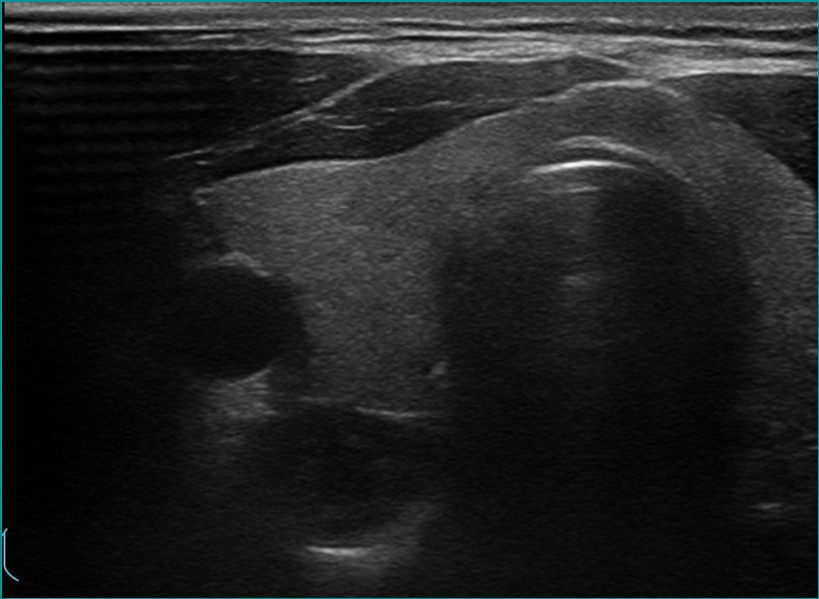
Thyroid and neck sonography.
Image 1: Grey-scale, transverse.
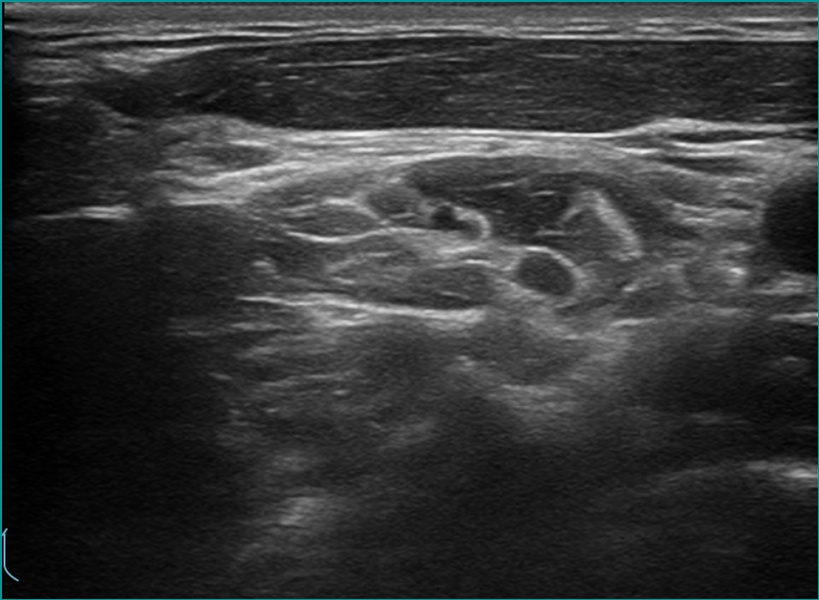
Image 2: Grey-scale.
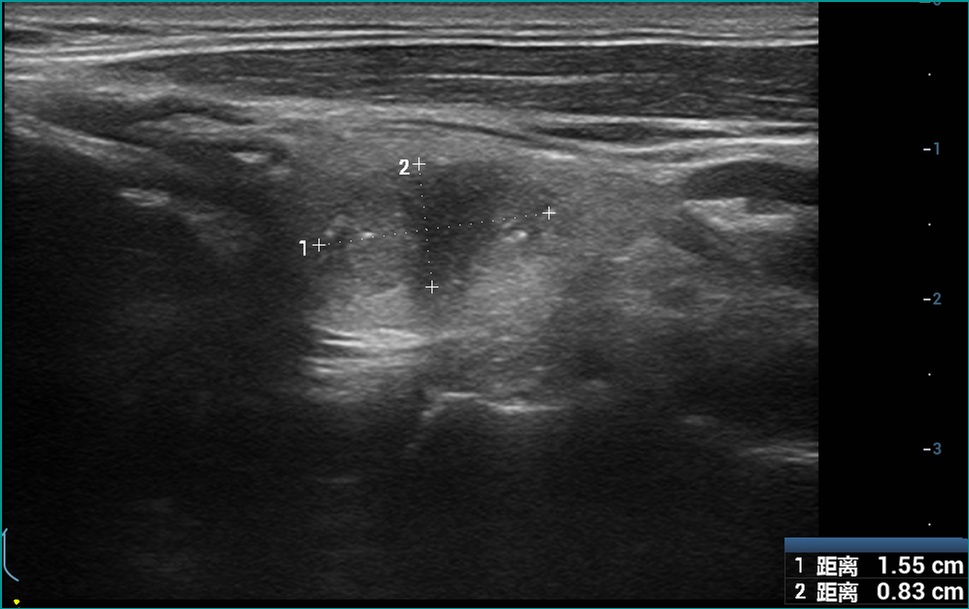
Image 3: Grey-scale, calipers placed.
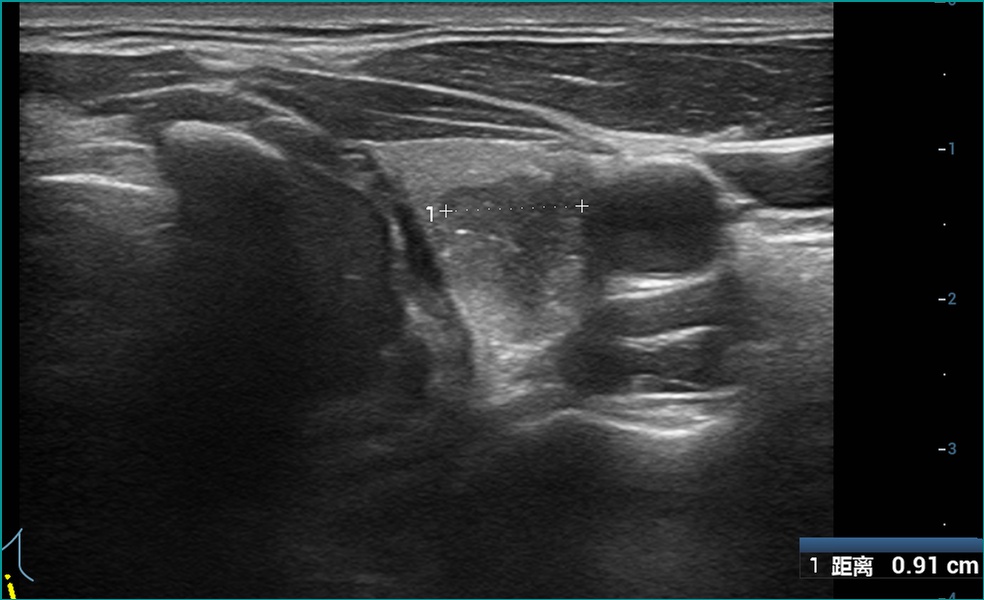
Image 4: Grey-scale, transverse, calipers placed.
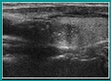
Image 5: Grey-scale.
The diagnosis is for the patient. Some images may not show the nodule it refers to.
Postoperative pathology: malignant.